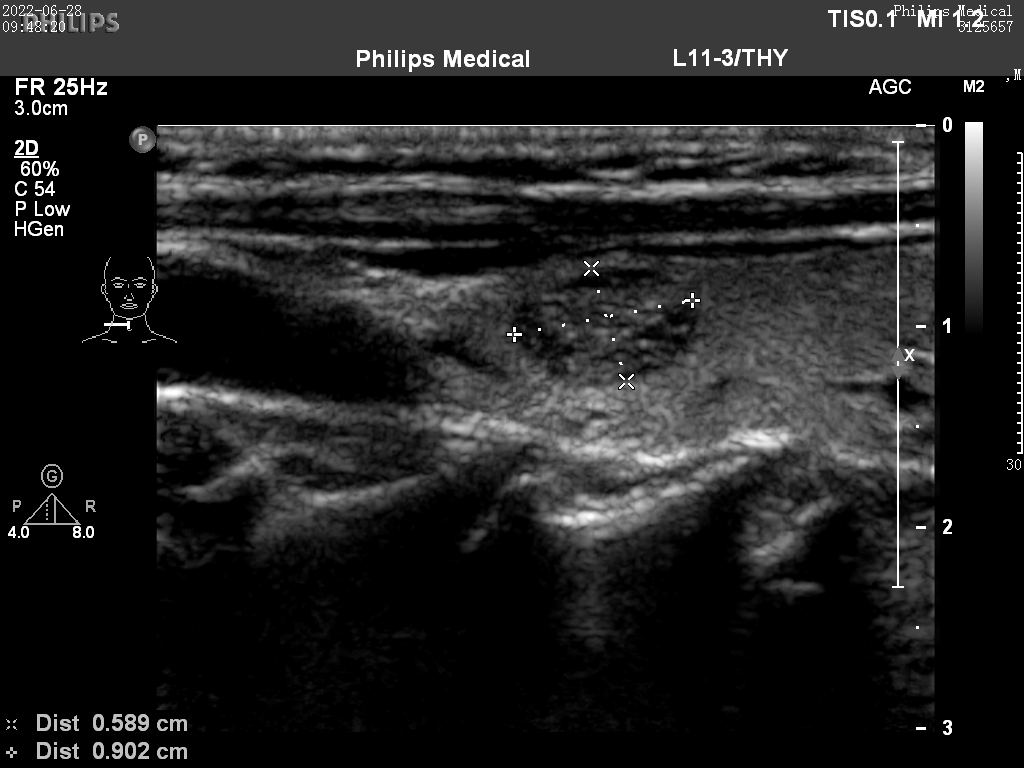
Thyroid and neck sonography.
Image 1: Grey-scale, calipers placed.
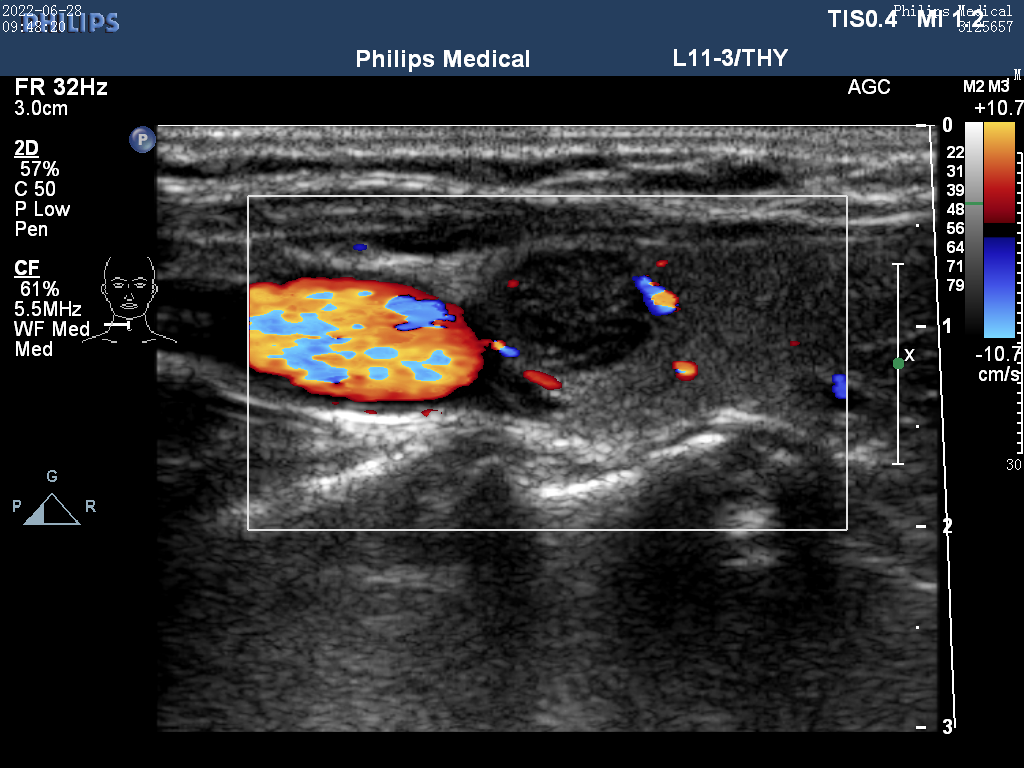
Image 2: Colour Doppler.
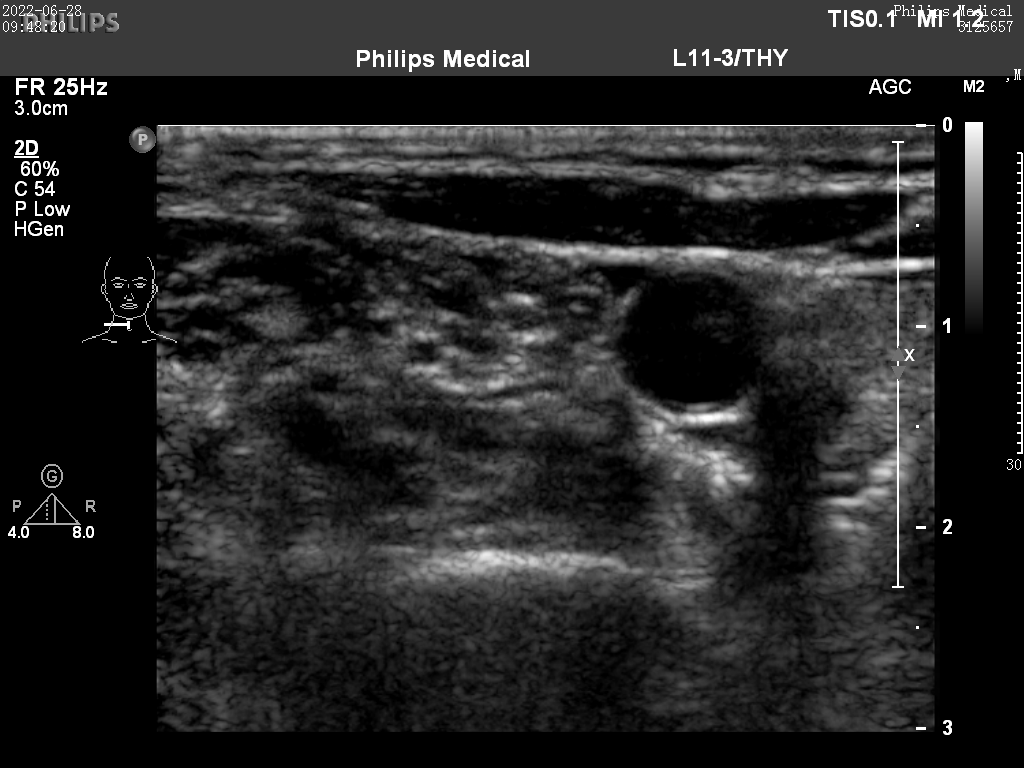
Image 3: Grey-scale, transverse.
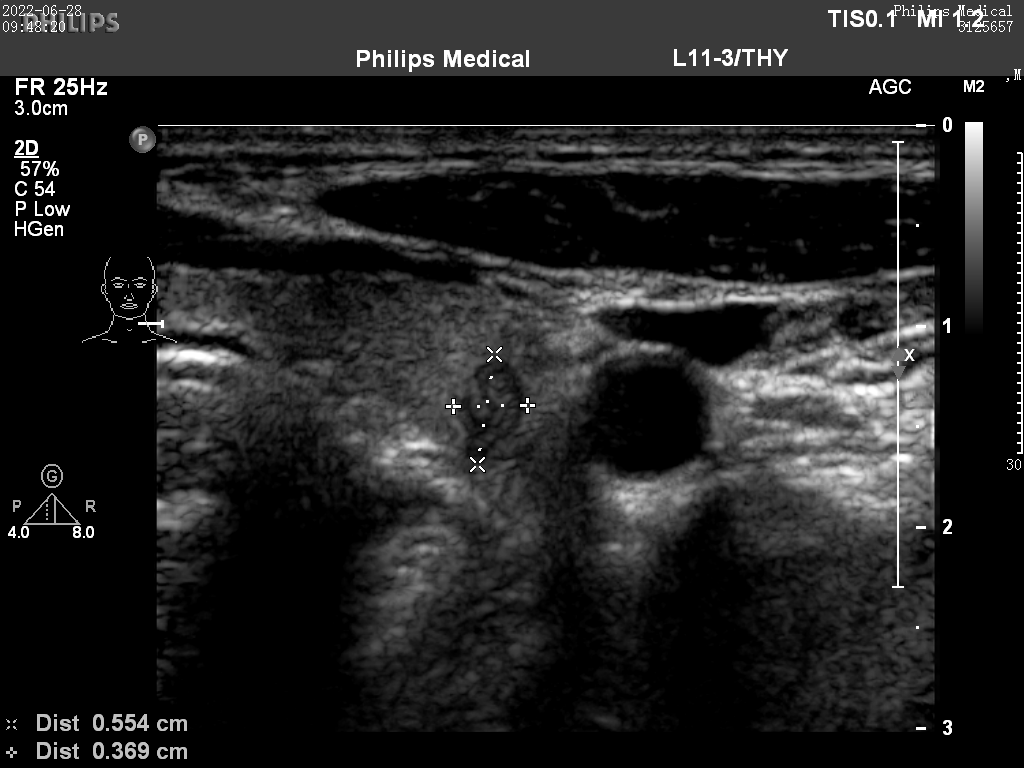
Image 4: Grey-scale, transverse, calipers placed.
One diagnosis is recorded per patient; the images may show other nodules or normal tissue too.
Pathology after thyroid surgery: malignant.